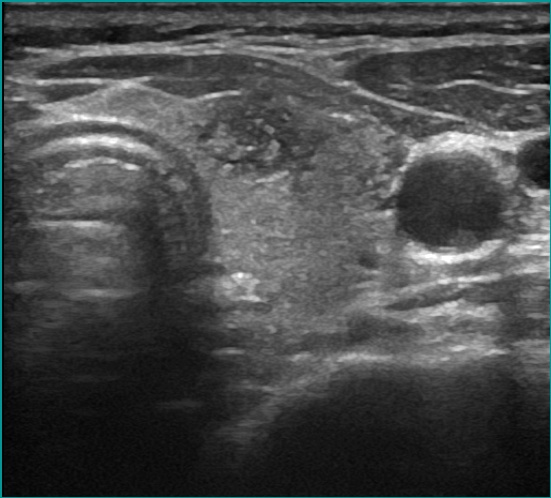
Ultrasound of the thyroid and neck.
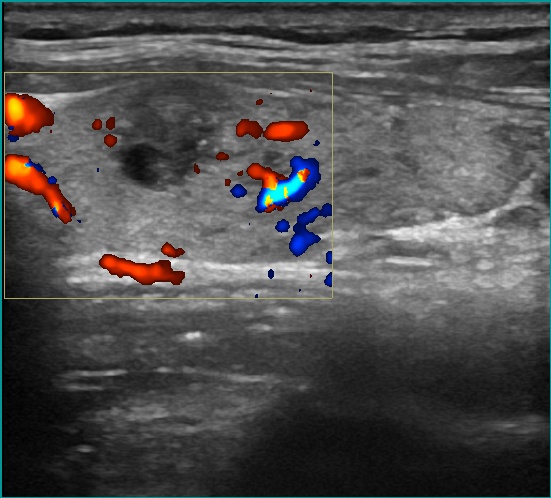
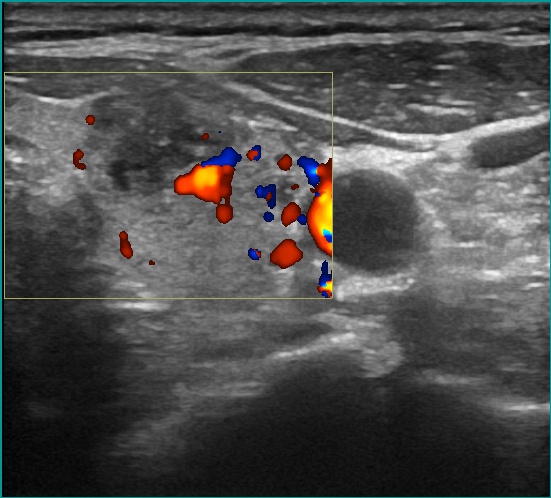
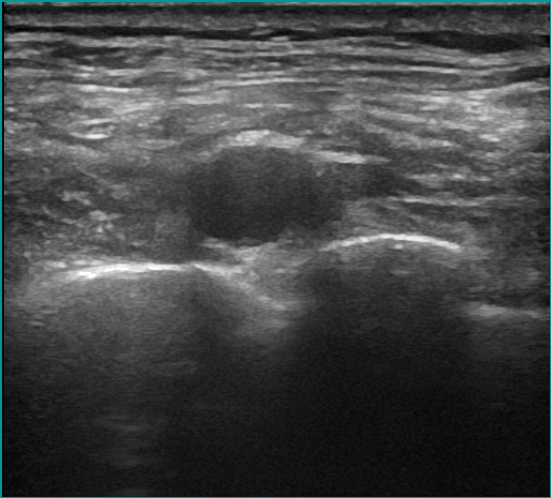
B-mode: images 1 and 4. Colour flow Doppler: images 2 and 3. Transverse: images 1 and 3. Longitudinal: image 2. No calipers are shown.
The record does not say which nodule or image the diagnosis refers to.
Postoperative pathology: malignant.